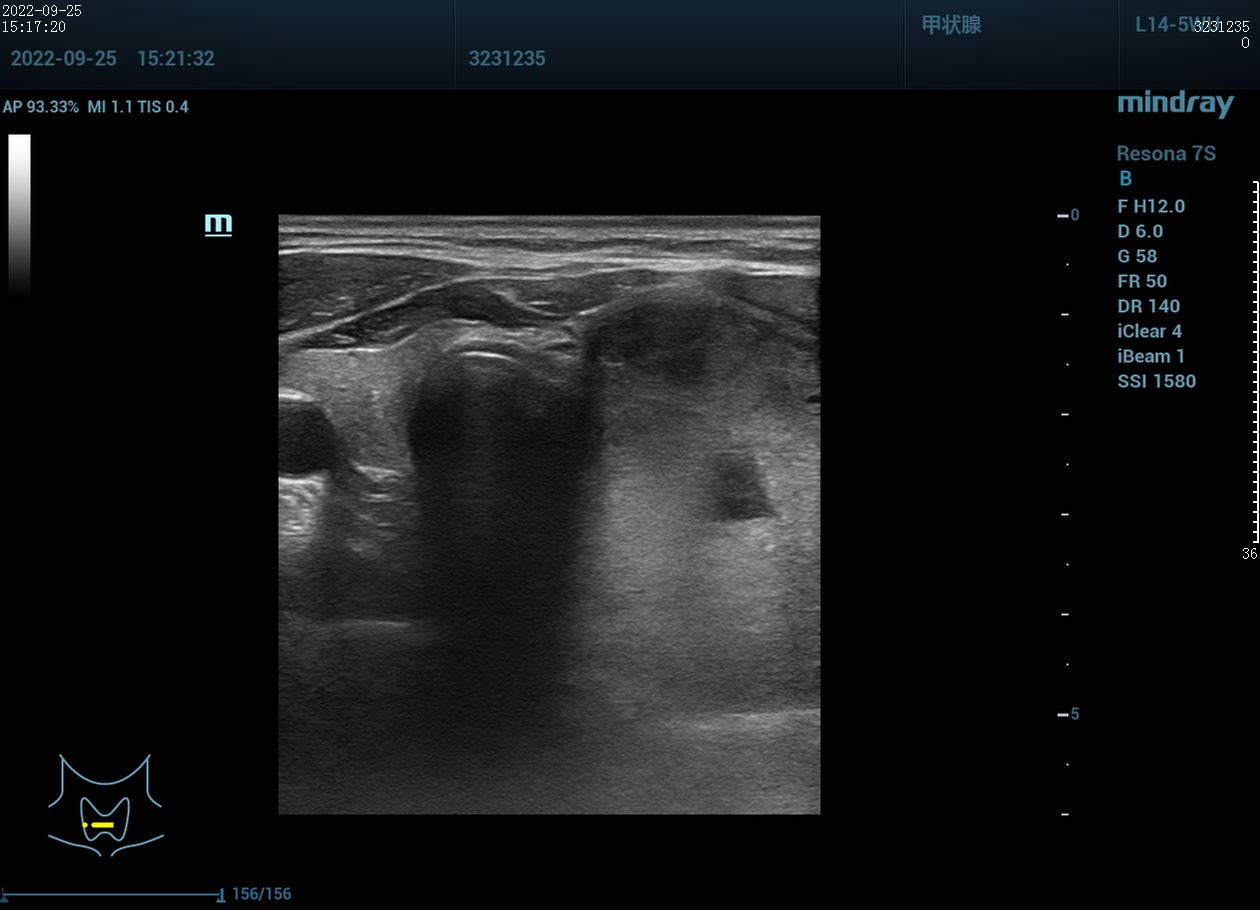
Thyroid and neck sonography.
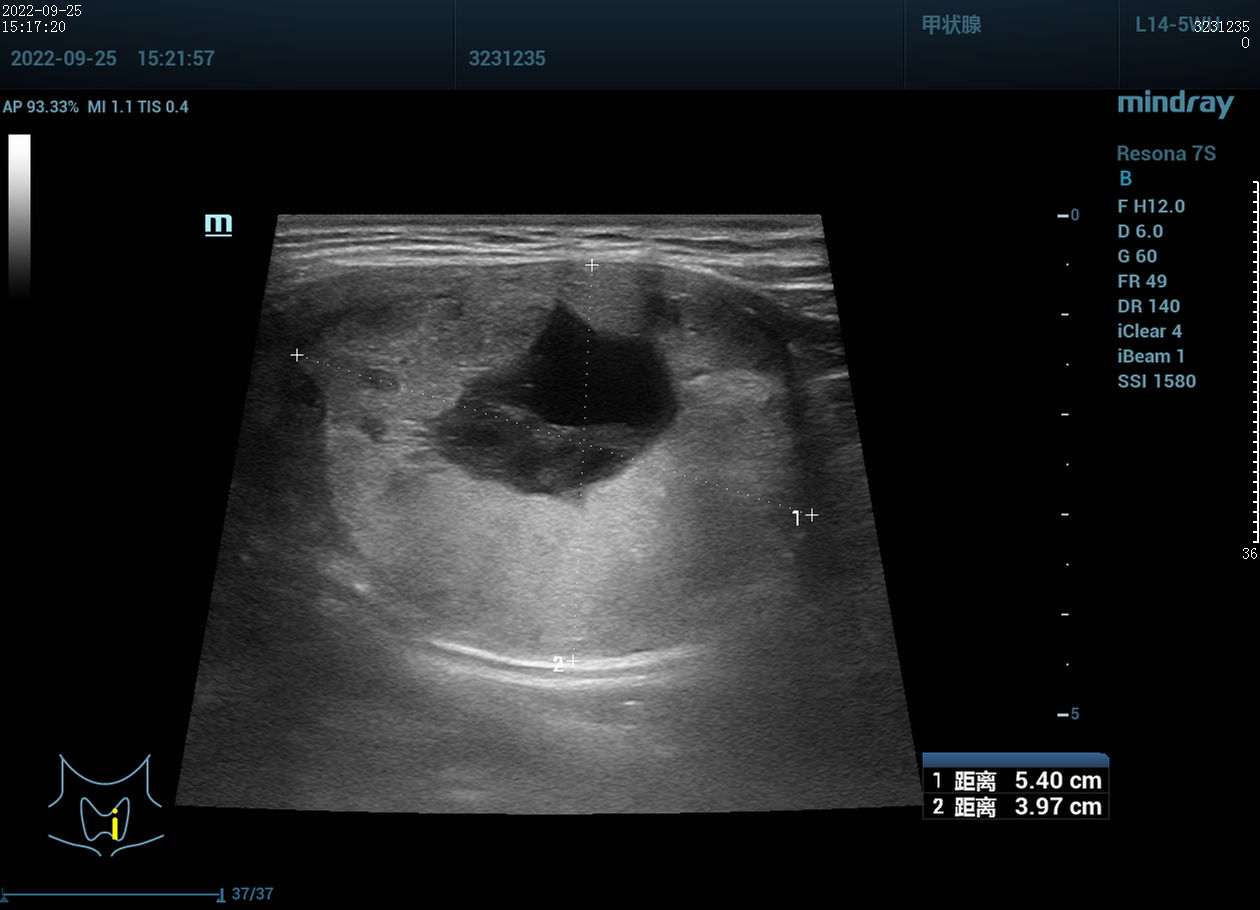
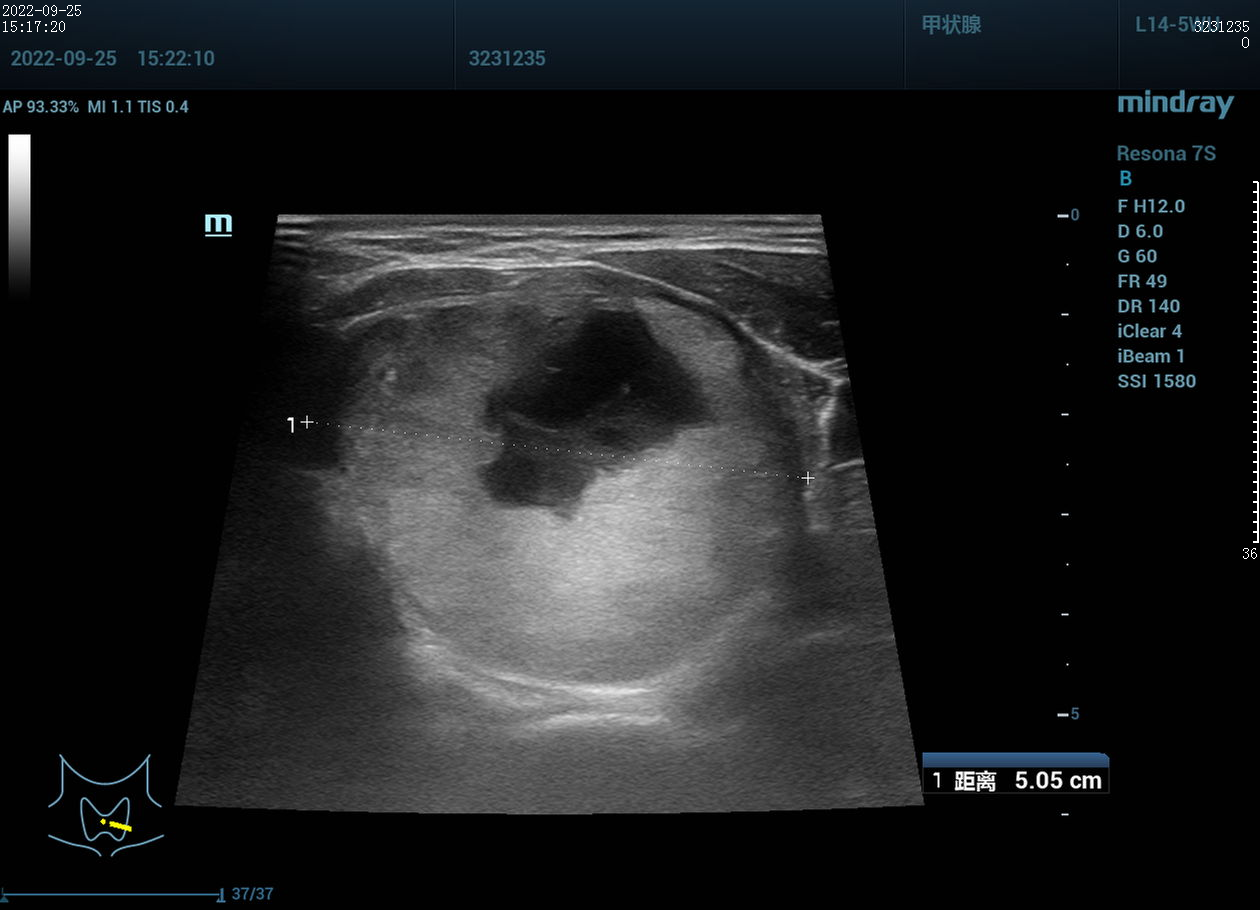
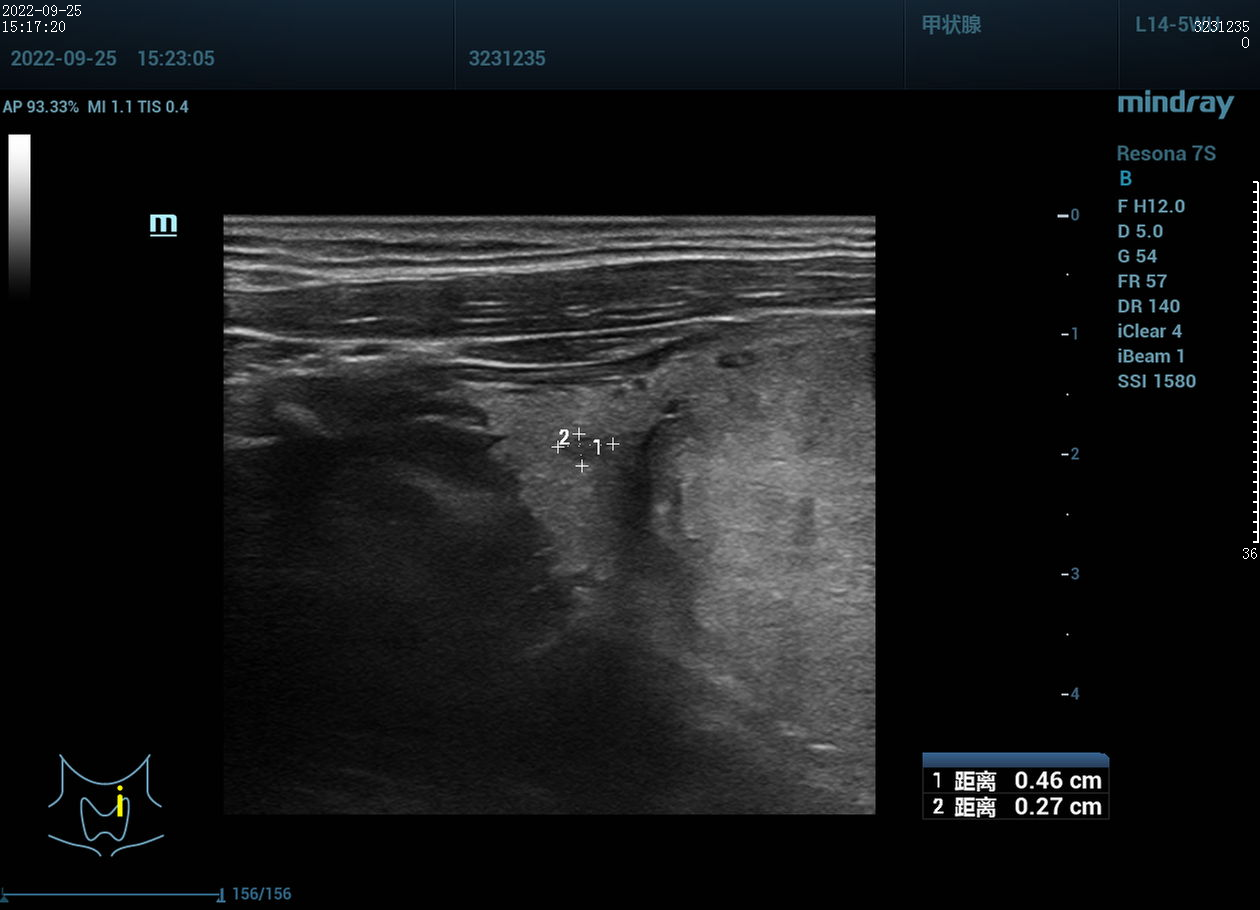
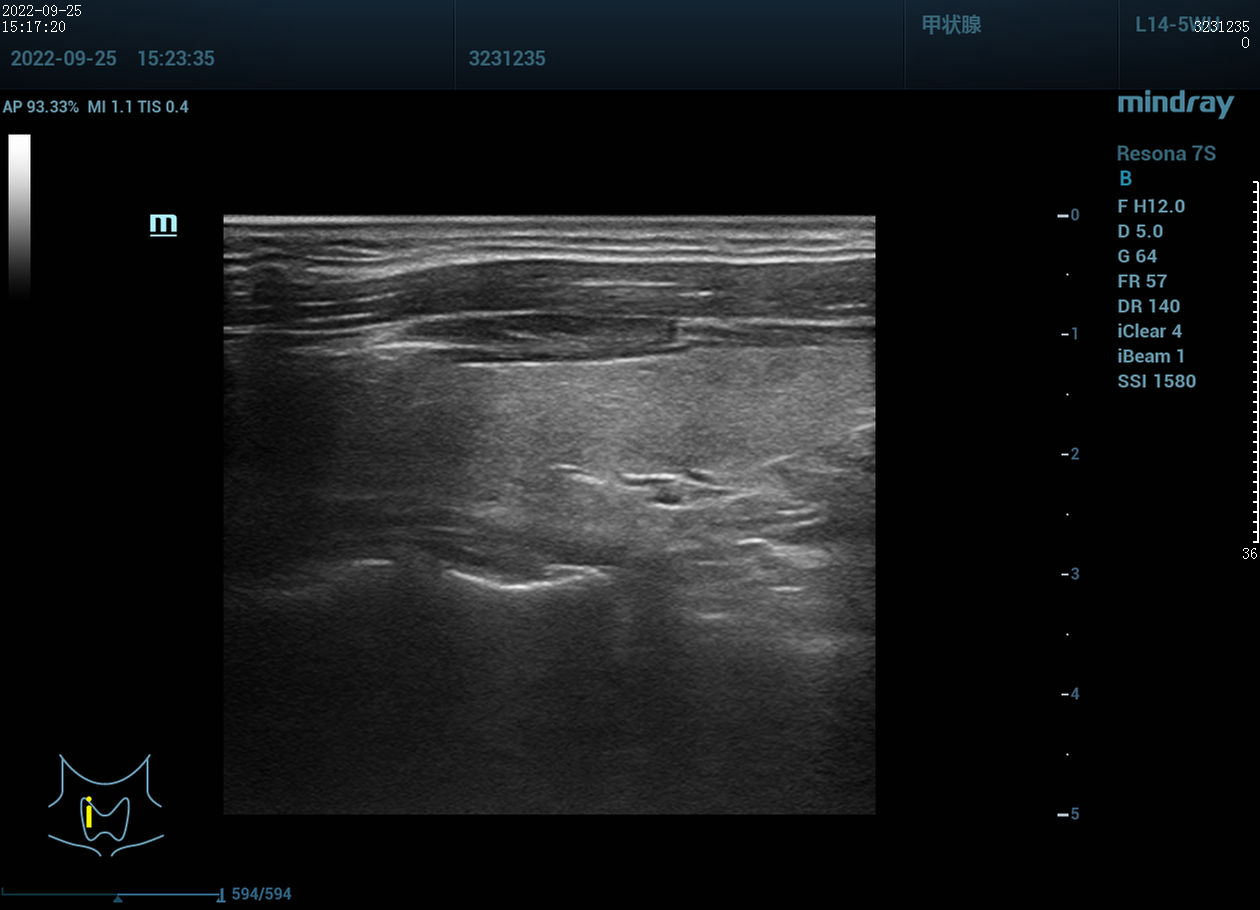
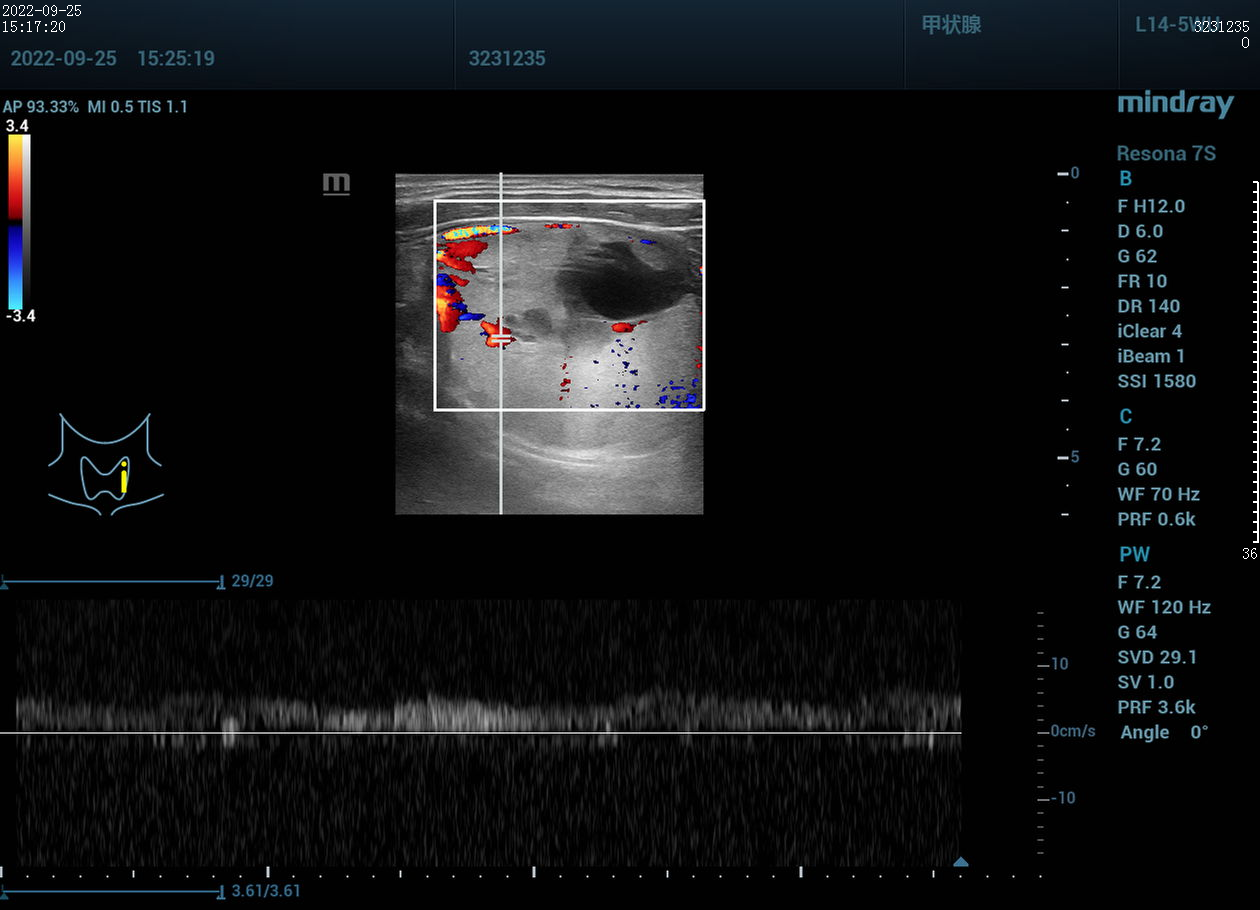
B-mode: images 1, 2, 3, 4 and 5. Colour flow Doppler: image 6. Transverse: image 1. Longitudinal: images 2 and 4. Calipers are placed on images 2, 3 and 4.
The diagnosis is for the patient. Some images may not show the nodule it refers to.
Histology (surgical specimen): malignant.